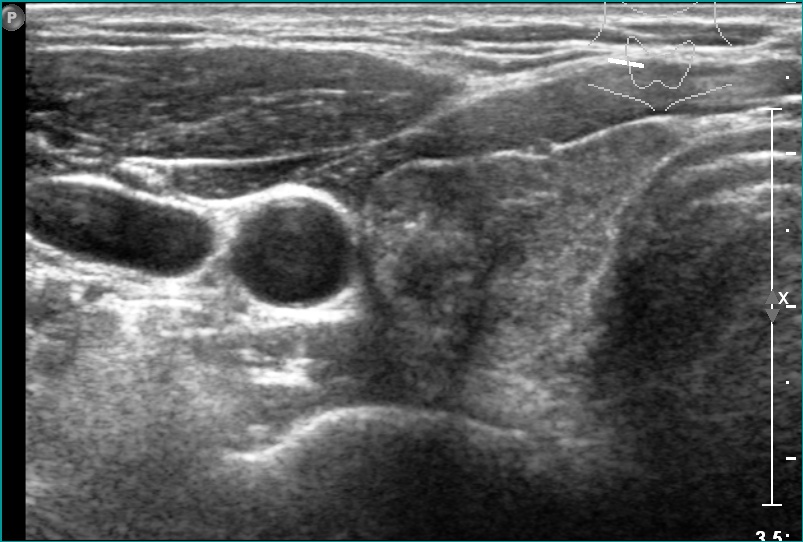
Thyroid ultrasound examination, with neck views.
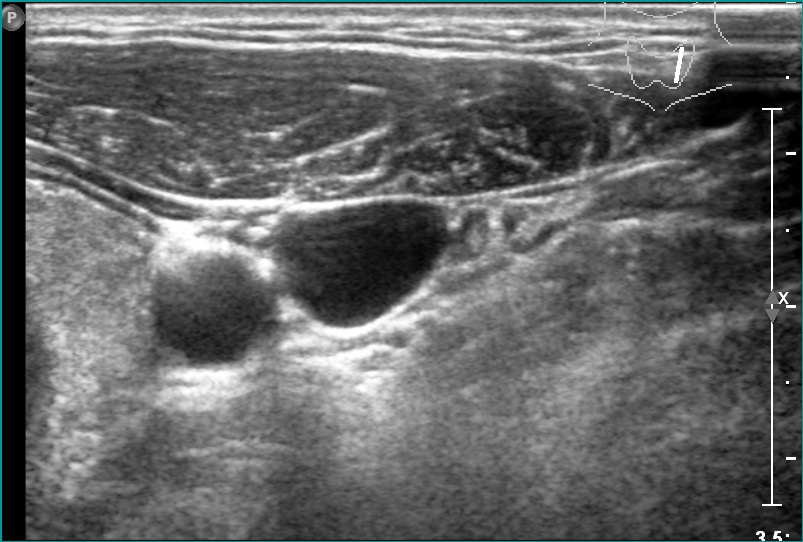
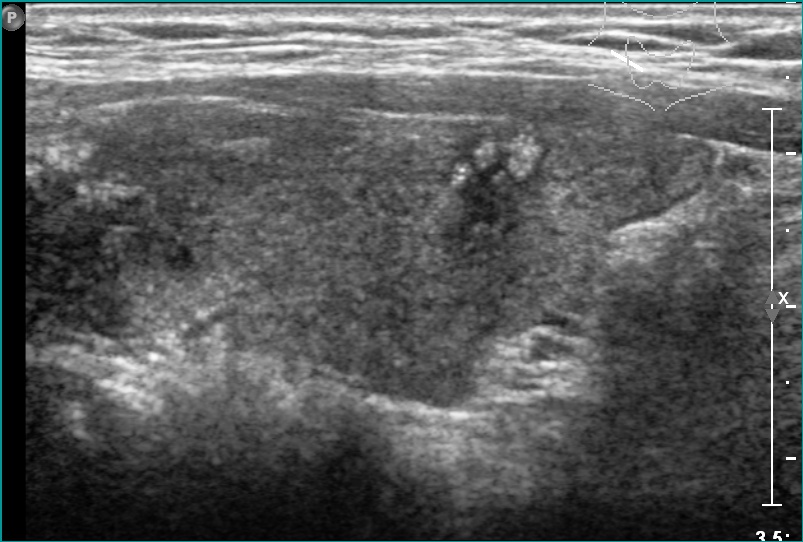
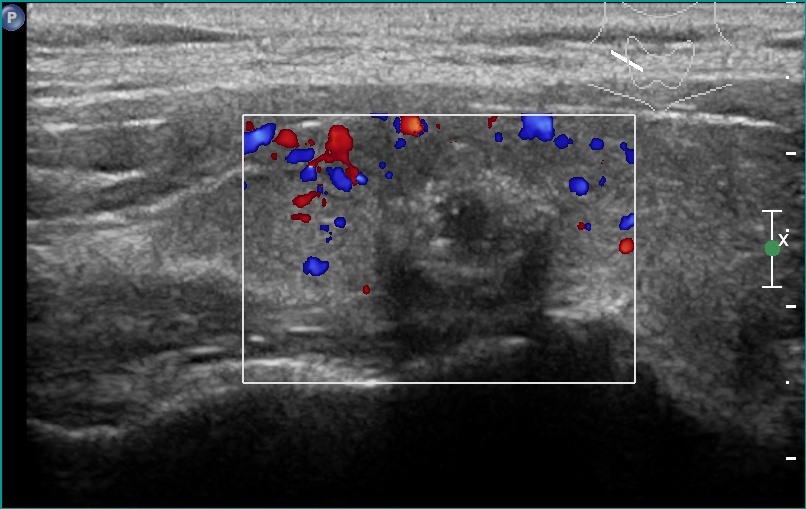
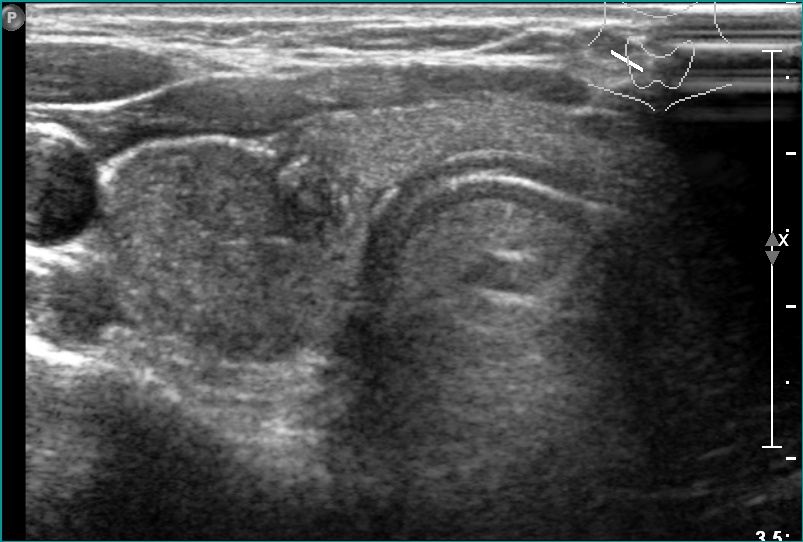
Grey-scale: images 1, 2, 3 and 5. Colour flow Doppler: image 4. Transverse: image 1. No calipers are shown.
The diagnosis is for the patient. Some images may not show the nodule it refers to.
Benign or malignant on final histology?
The thyroid tissue removed at surgery was malignant on histology.